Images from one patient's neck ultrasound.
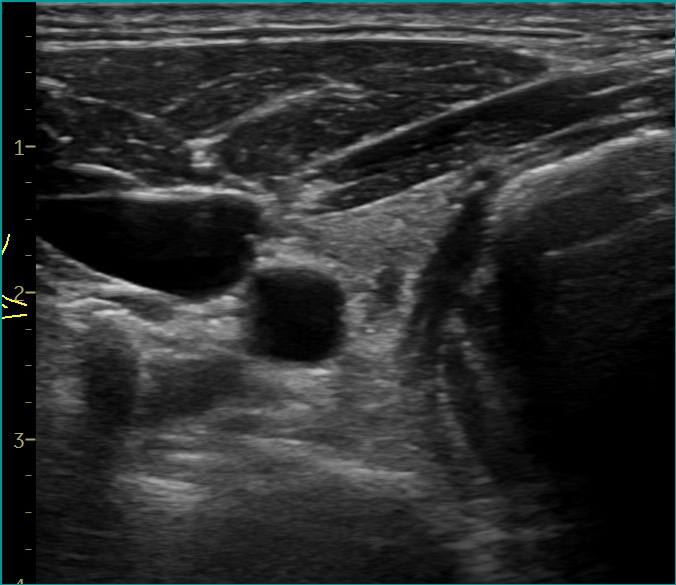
Image 1: Grey-scale, transverse.
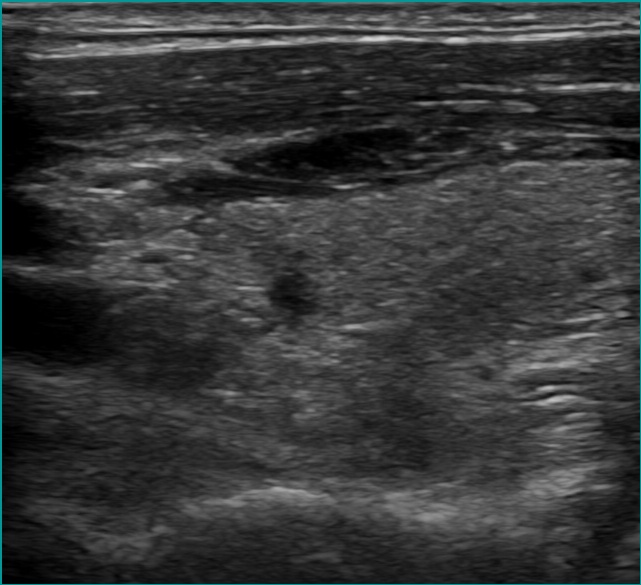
Image 2: Grey-scale.
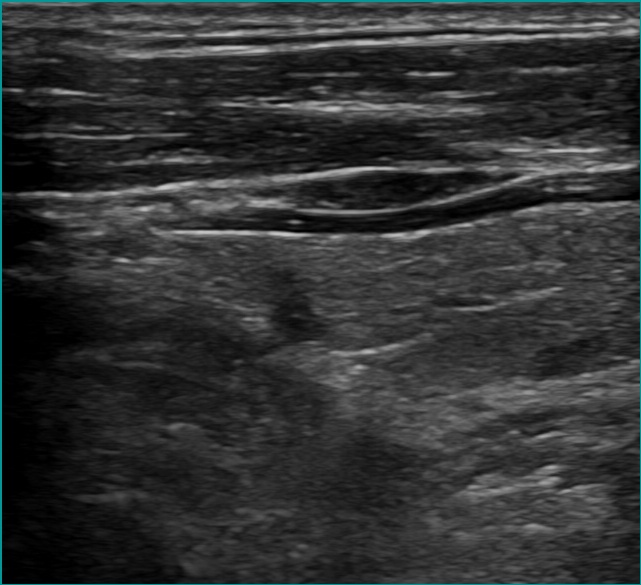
Image 3: Grey-scale, longitudinal.
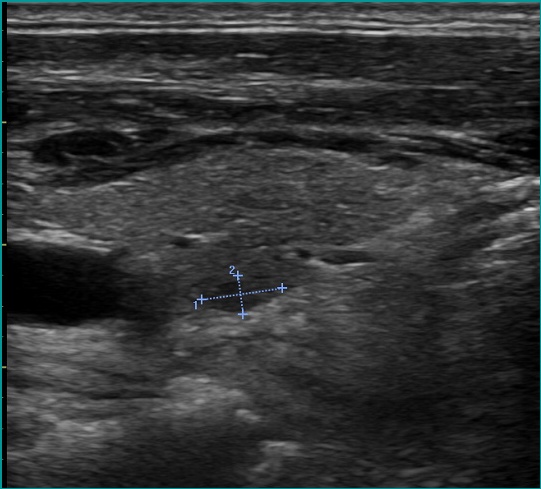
Image 4: Grey-scale, longitudinal, calipers placed.
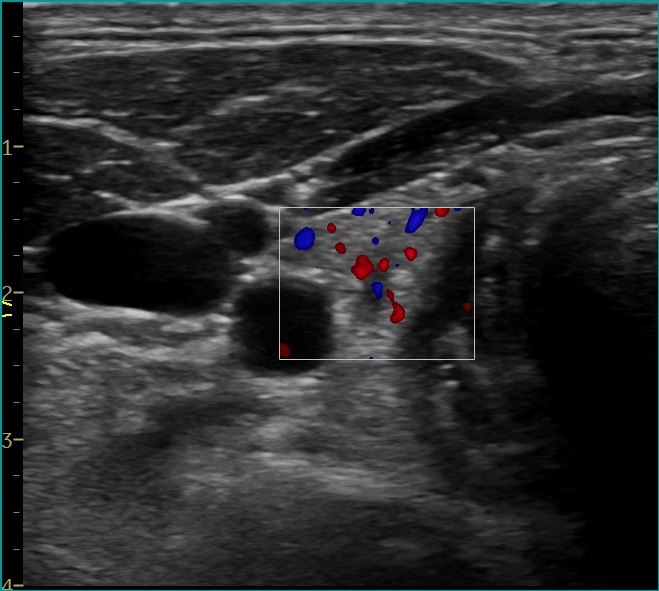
Image 5: Colour flow Doppler, transverse.
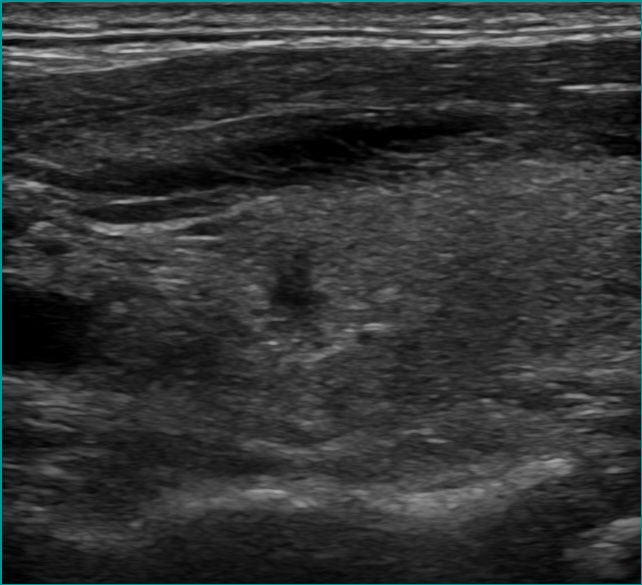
Image 6: Grey-scale, longitudinal.
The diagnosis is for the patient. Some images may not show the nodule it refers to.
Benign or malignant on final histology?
Final histological diagnosis after thyroidectomy: malignant.